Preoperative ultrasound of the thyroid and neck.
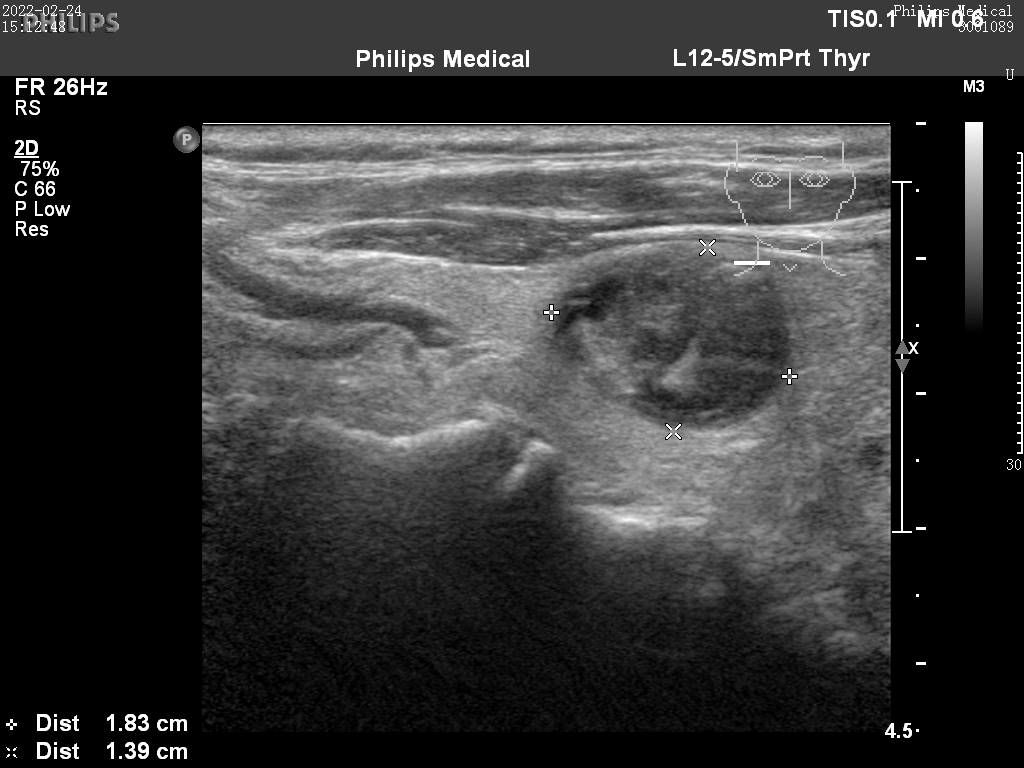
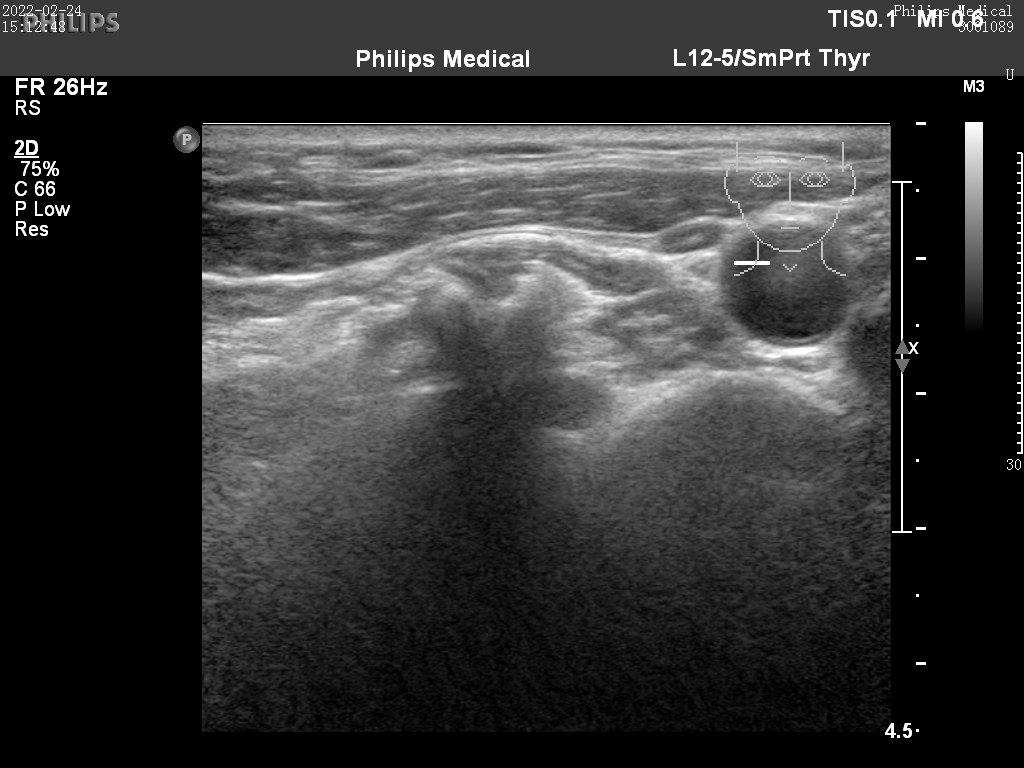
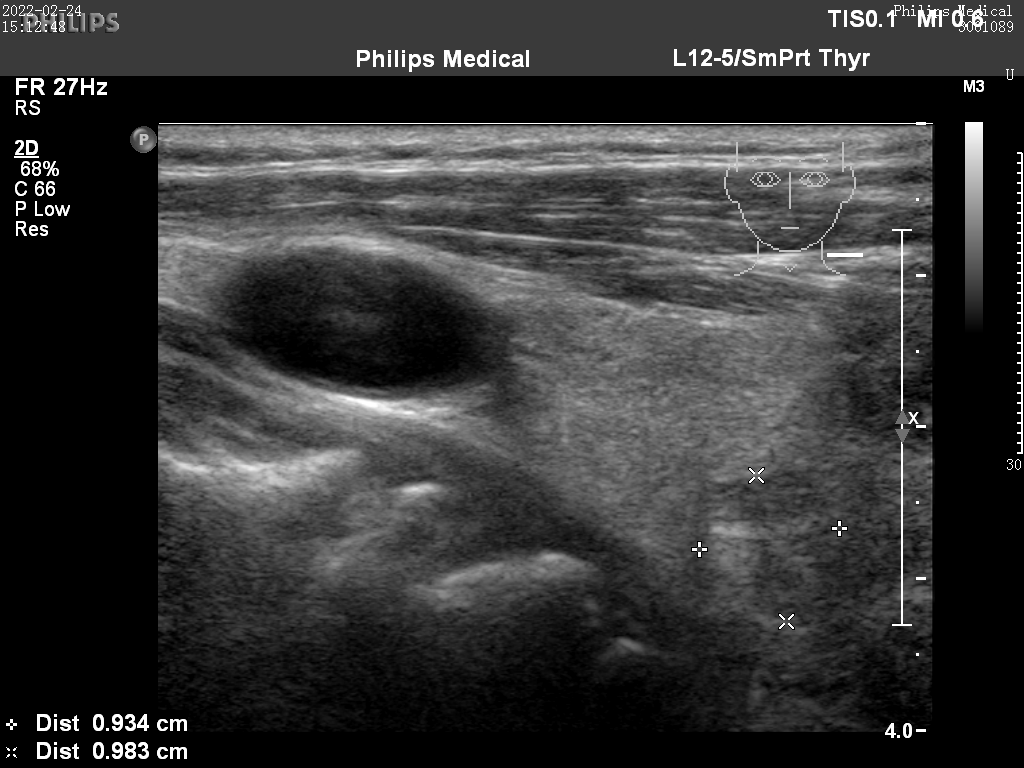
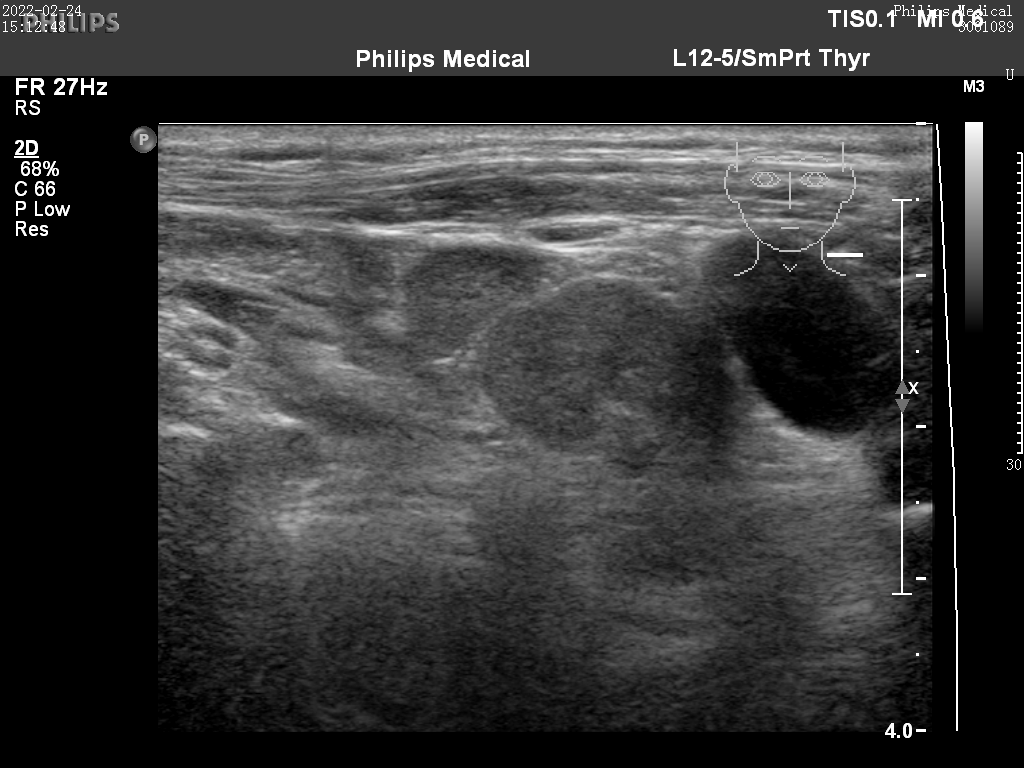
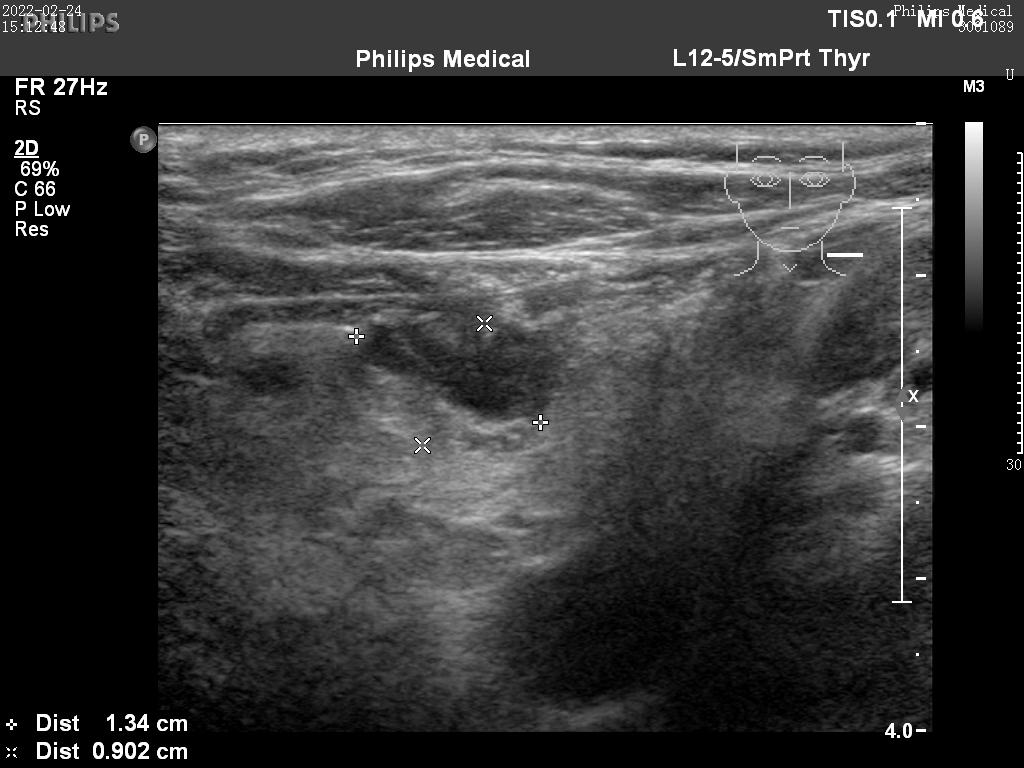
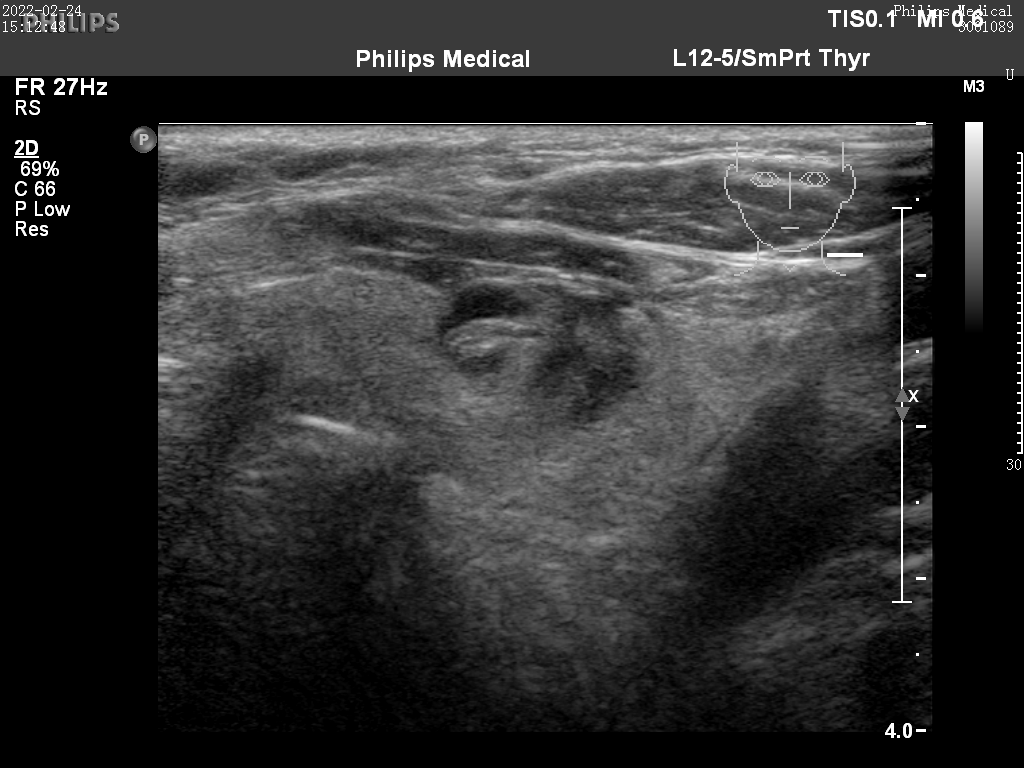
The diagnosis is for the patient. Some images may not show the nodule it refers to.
{"images": [{"image": 1, "mode": "B-mode", "plane": "transverse", "calipers": true}, {"image": 2, "mode": "B-mode", "plane": "transverse", "calipers": false}, {"image": 3, "mode": "B-mode", "plane": null, "calipers": true}, {"image": 4, "mode": "B-mode", "plane": null, "calipers": false}, {"image": 5, "mode": "B-mode", "plane": null, "calipers": true}, {"image": 6, "mode": "B-mode", "plane": null, "calipers": false}], "surgical_pathology": "benign"}